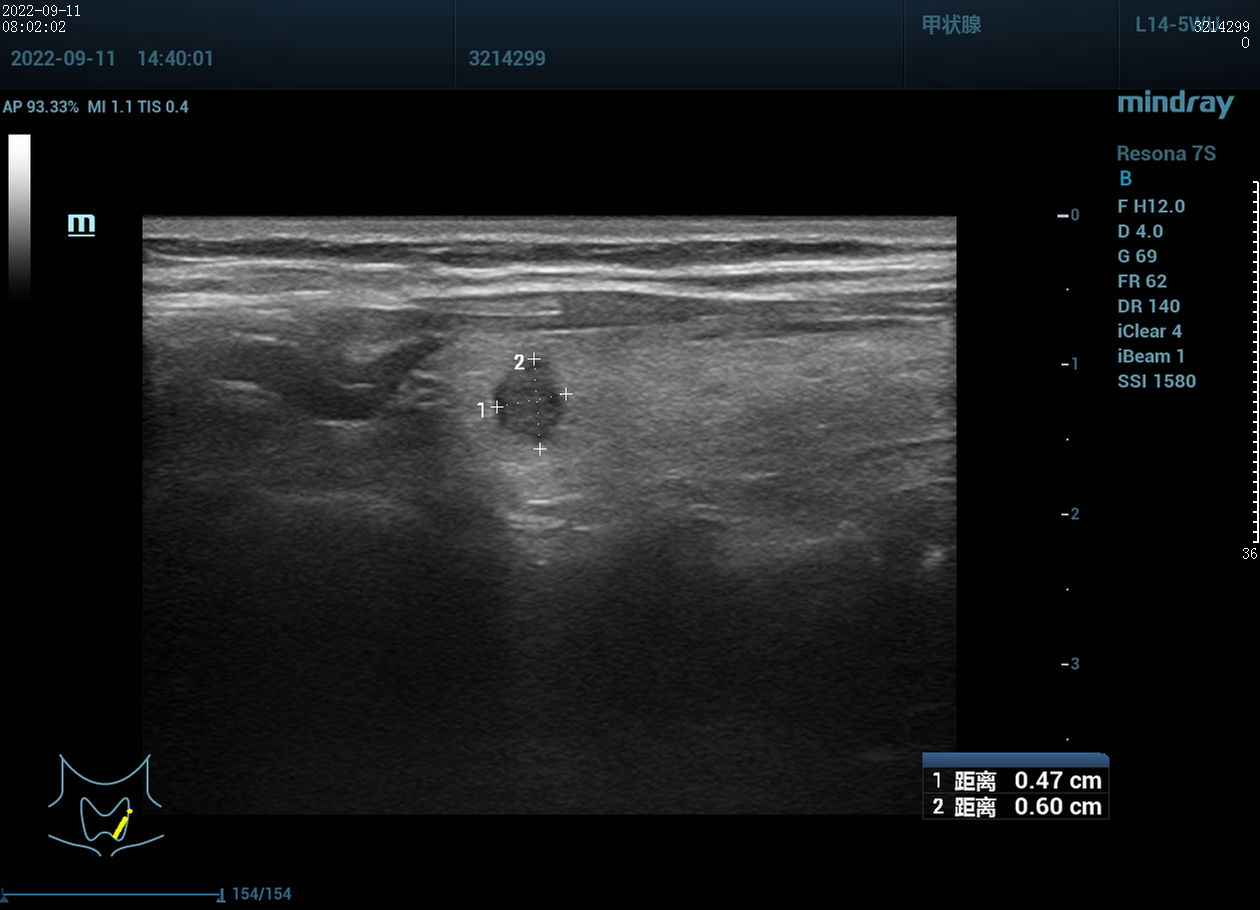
Ultrasound of the thyroid and neck.
Image 1: B-mode, calipers placed.
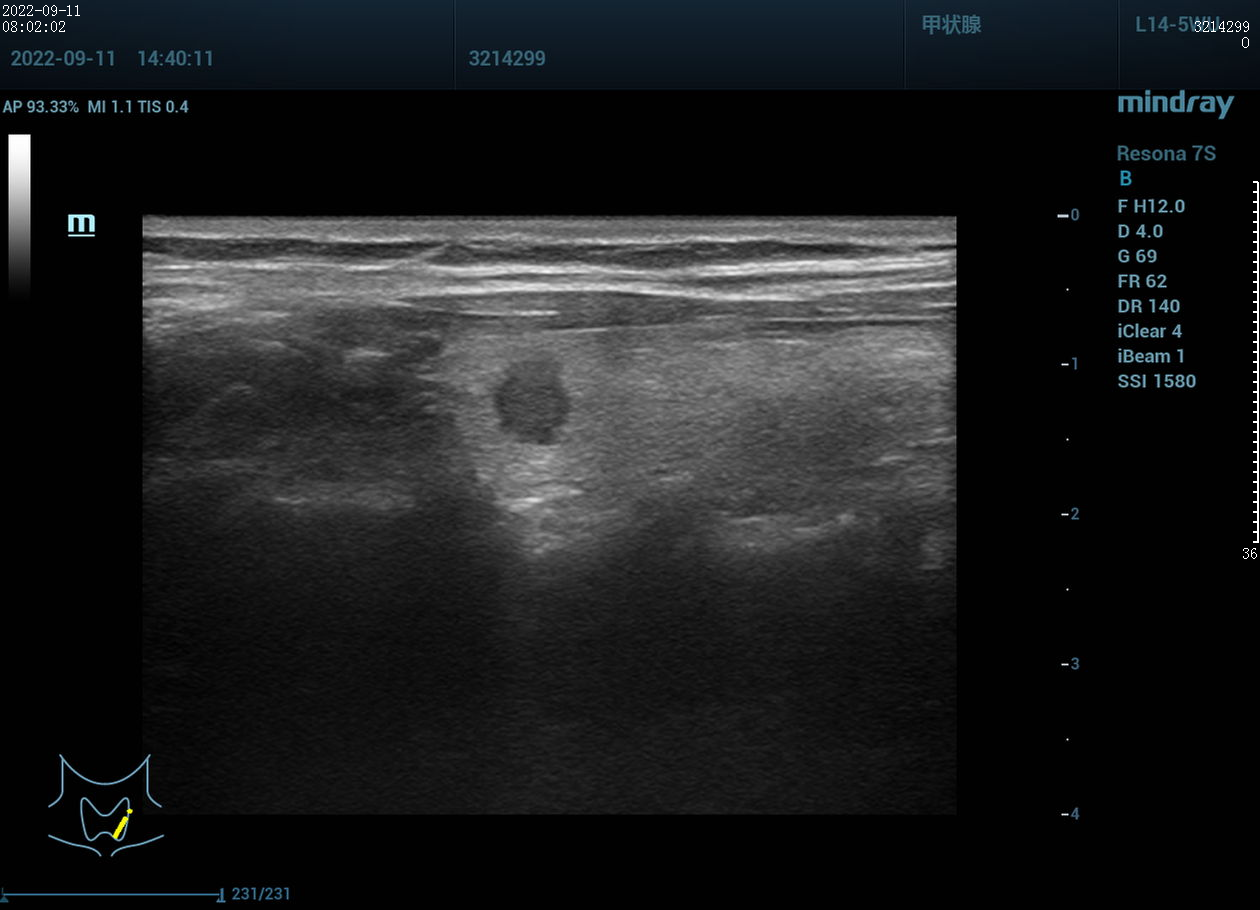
Image 2: B-mode.
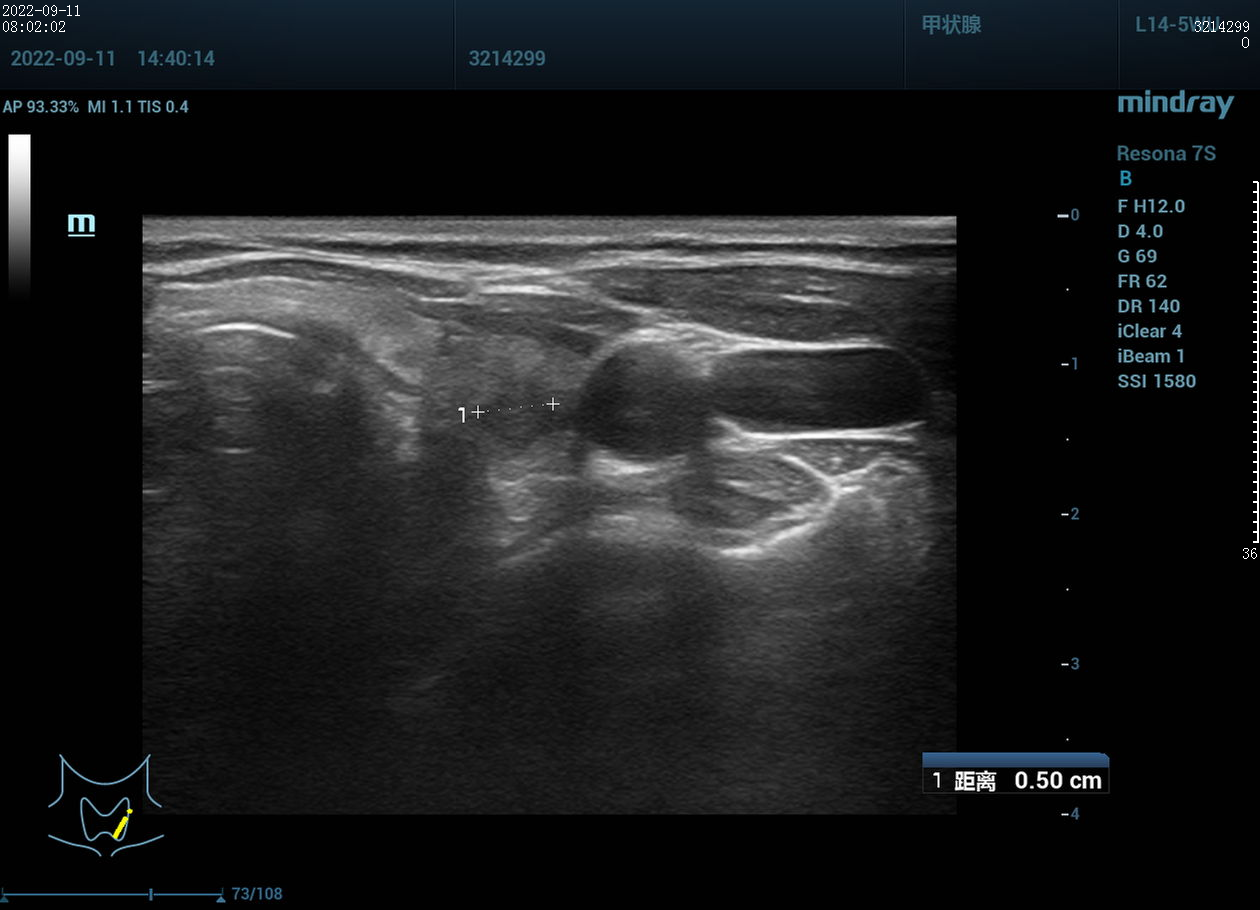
Image 3: B-mode, calipers placed.
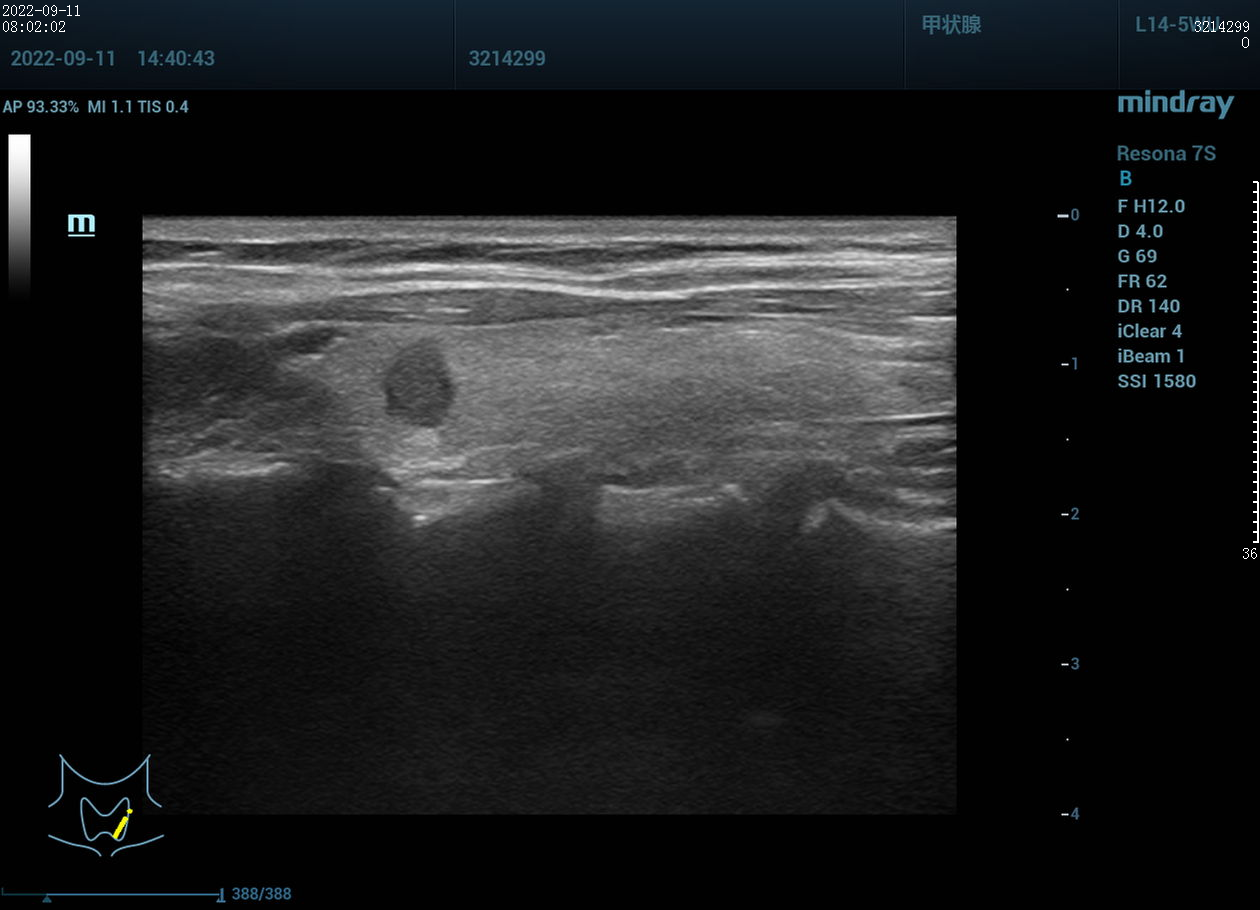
Image 4: B-mode, longitudinal.
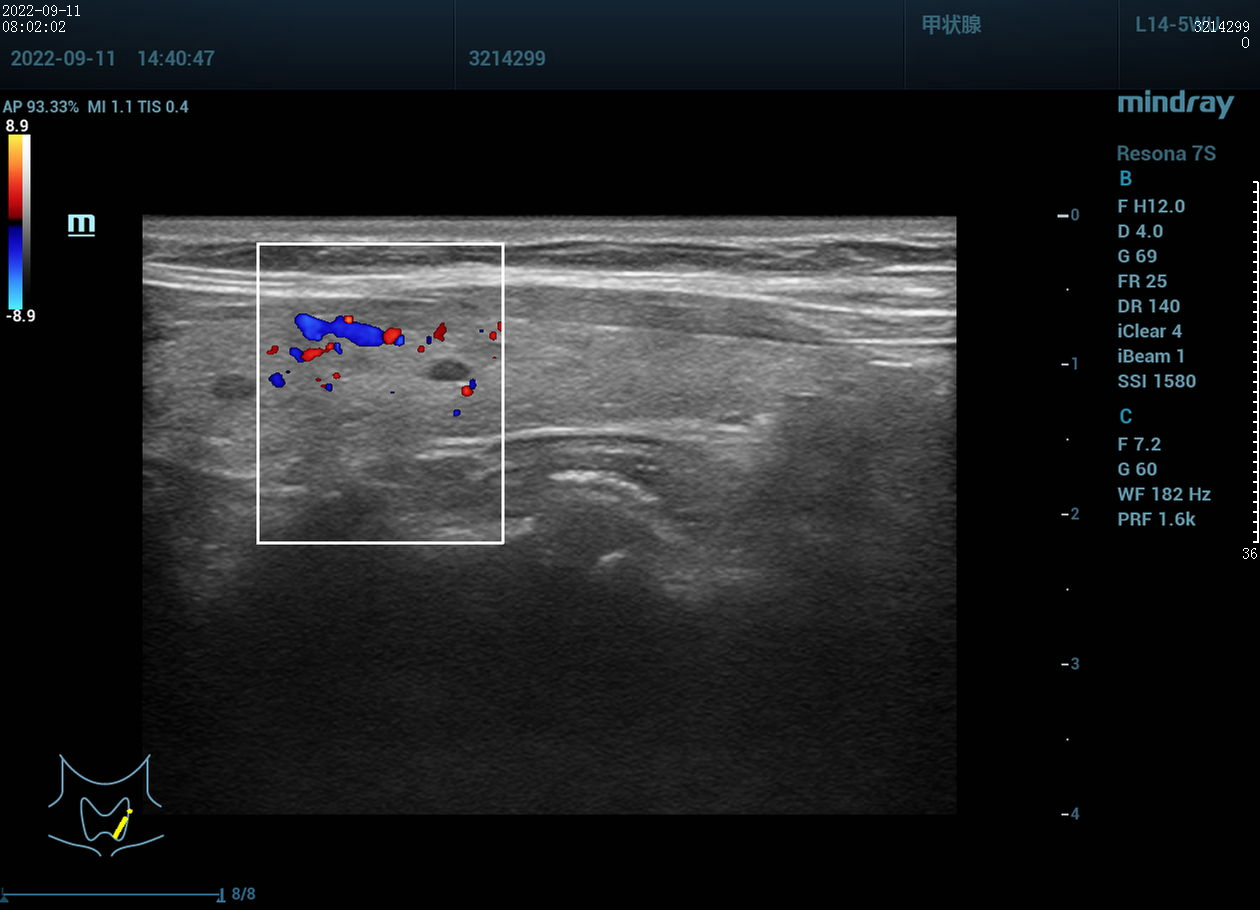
Image 5: Colour flow Doppler.
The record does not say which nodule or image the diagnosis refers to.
Postoperative pathology: malignant.